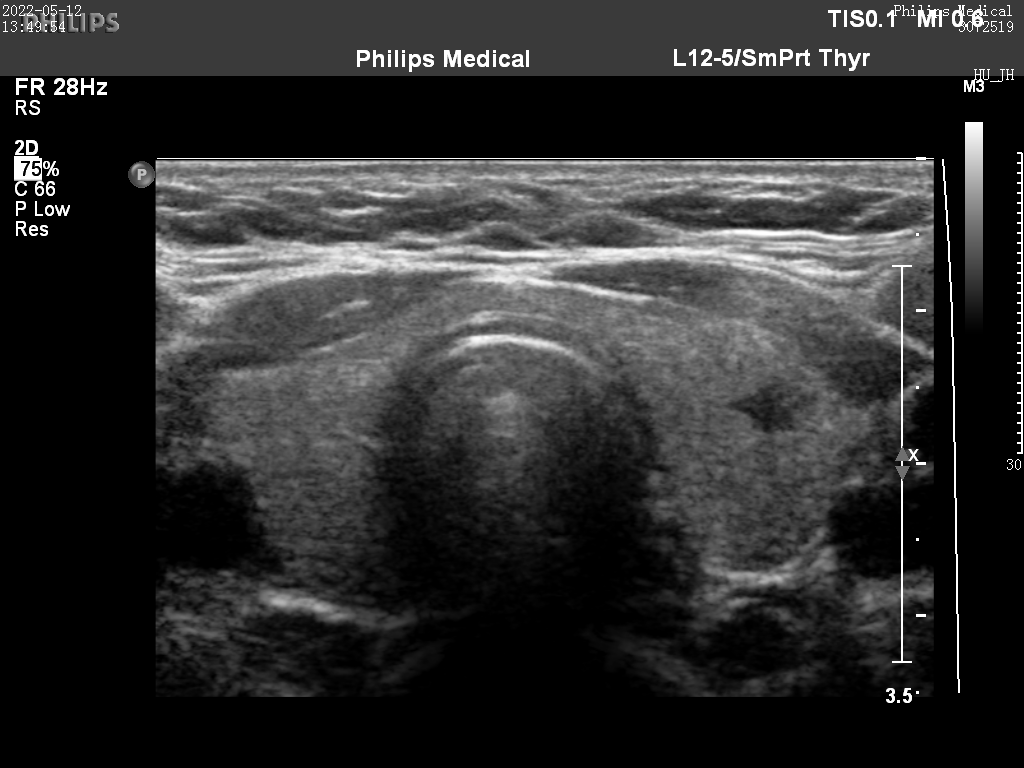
Thyroid ultrasound examination, with neck views.
Image 1: Grey-scale, transverse.
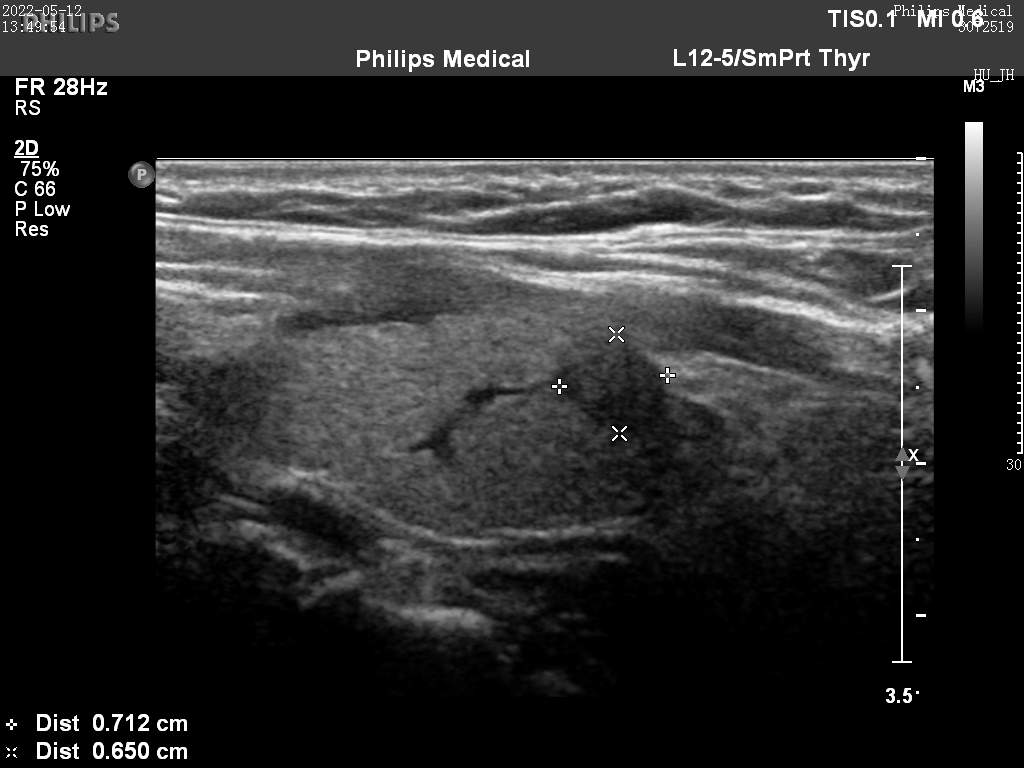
Image 2: Grey-scale, with calipers.
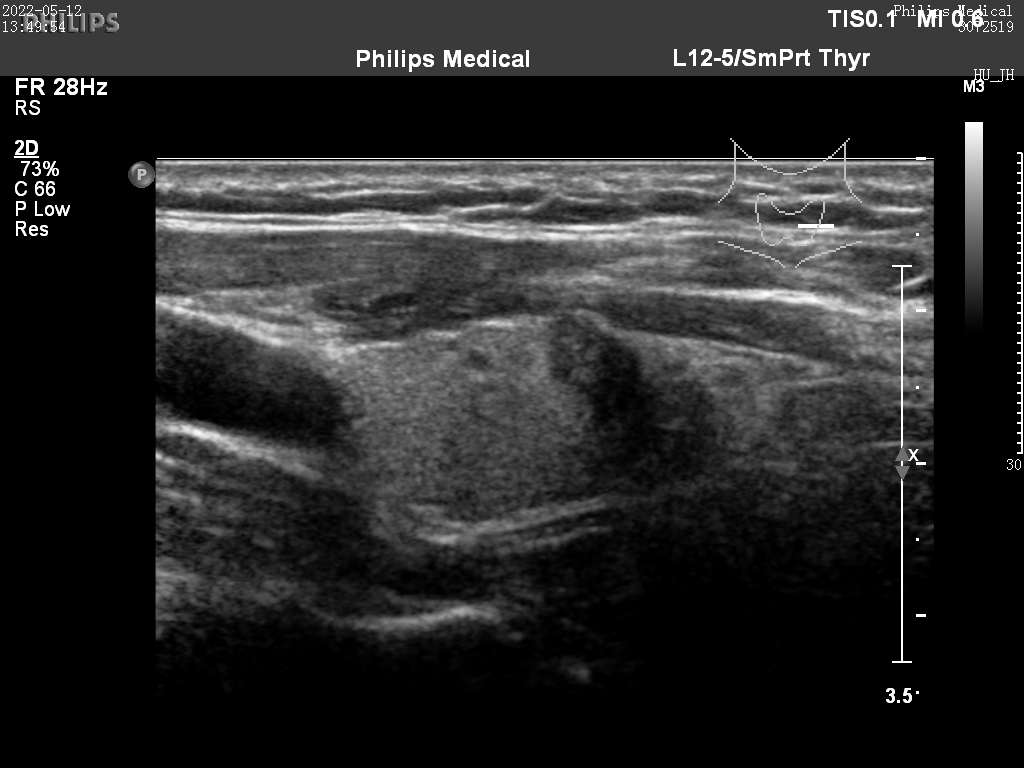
Image 3: Grey-scale.
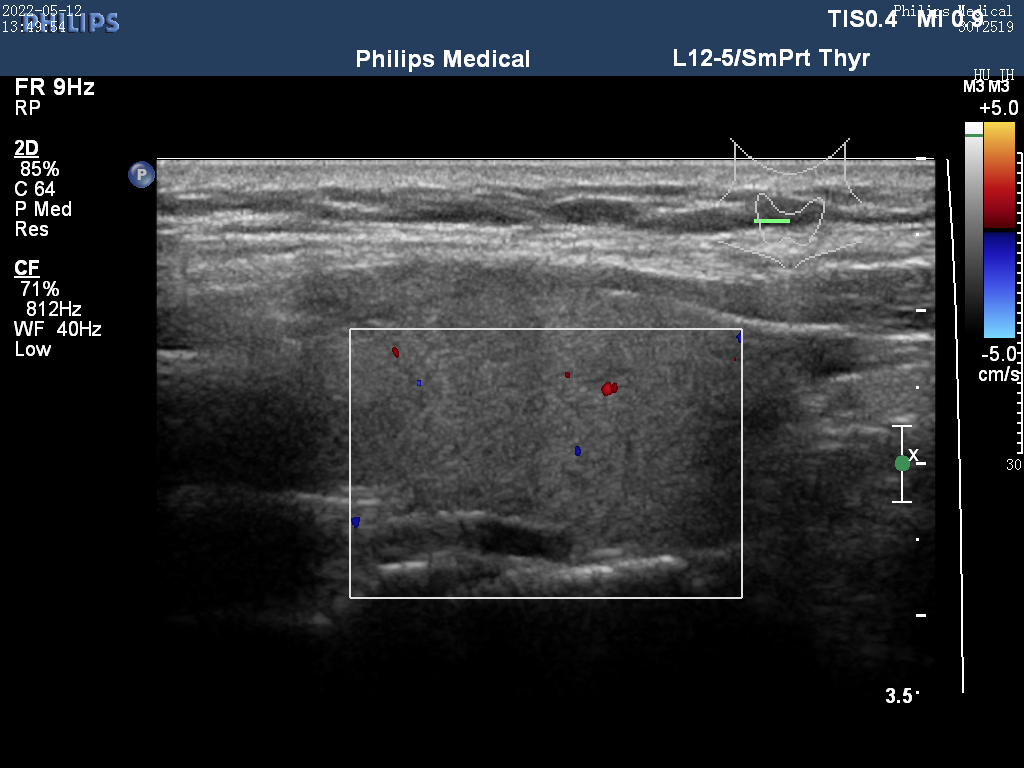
Image 4: Colour Doppler, transverse.
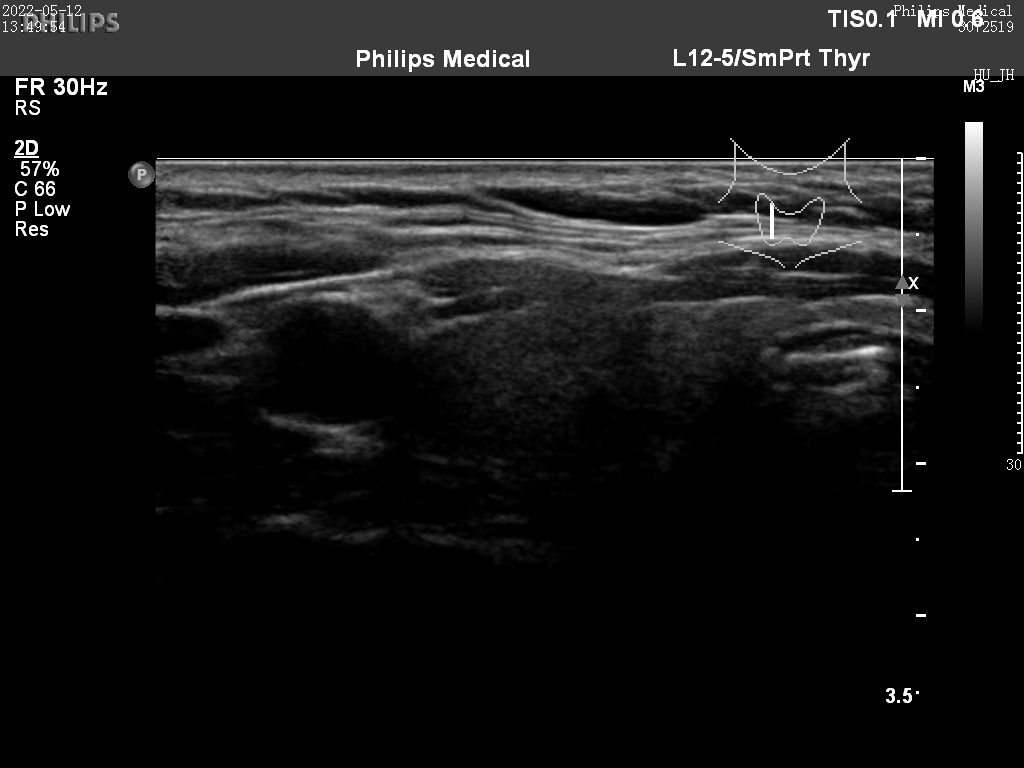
Image 5: Grey-scale.
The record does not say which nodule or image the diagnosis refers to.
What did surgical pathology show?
The patient had thyroid surgery, and histology showed a malignant tumour.